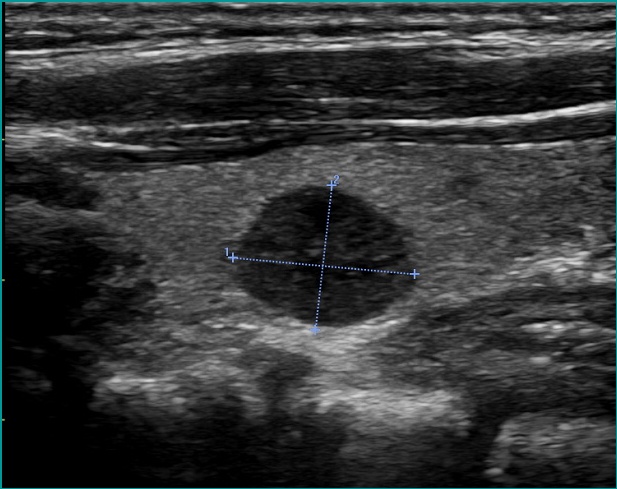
Thyroid and neck sonography.
Image 1: Grey-scale, longitudinal, with calipers.
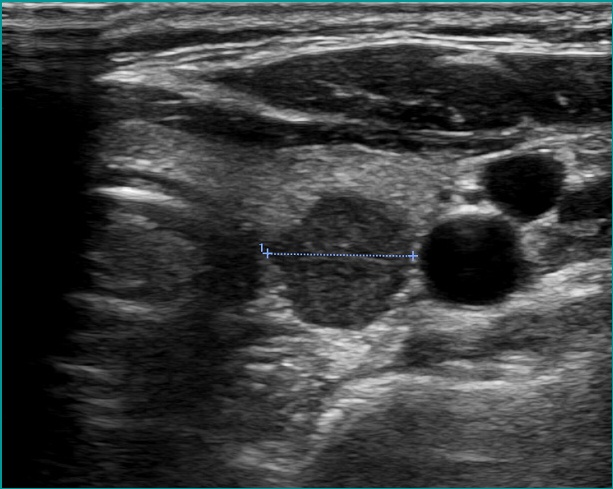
Image 2: Grey-scale, transverse, with calipers.
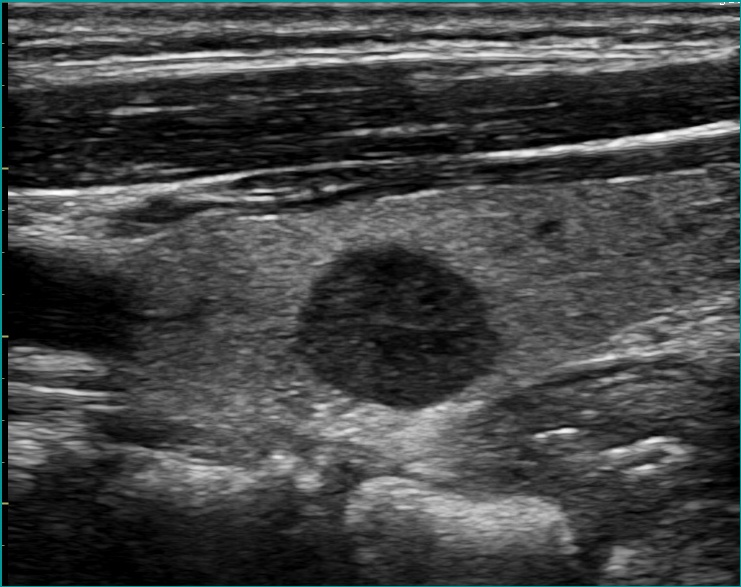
Image 3: Grey-scale, longitudinal.
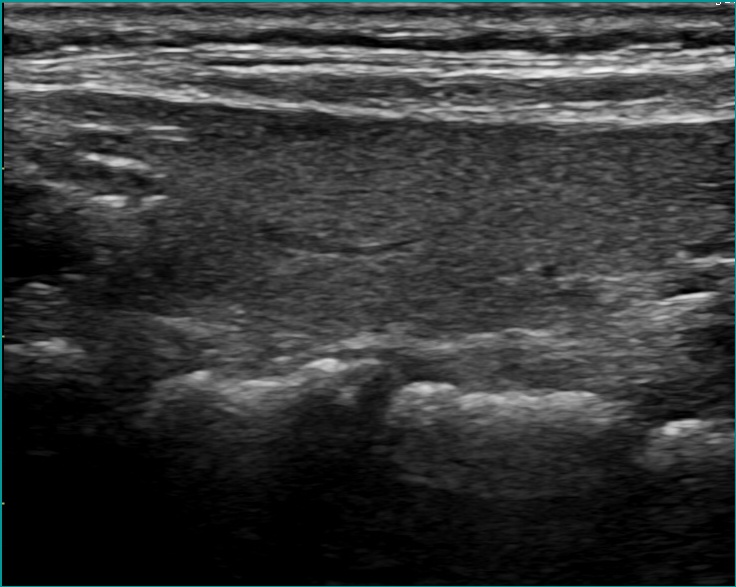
Image 4: Grey-scale, longitudinal.
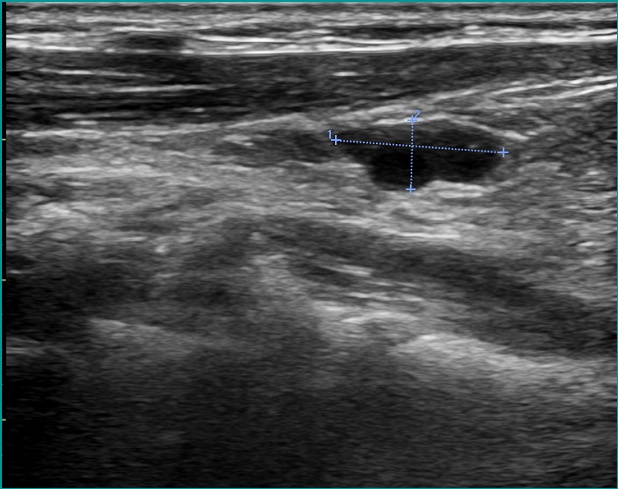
Image 5: Grey-scale, with calipers.
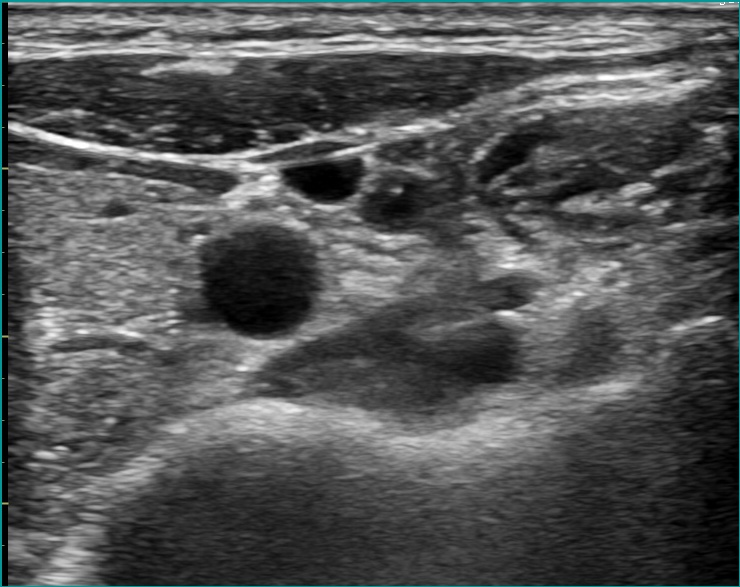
Image 6: Grey-scale, transverse.
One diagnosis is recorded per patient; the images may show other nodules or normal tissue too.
The thyroid tissue removed at surgery was malignant on histology.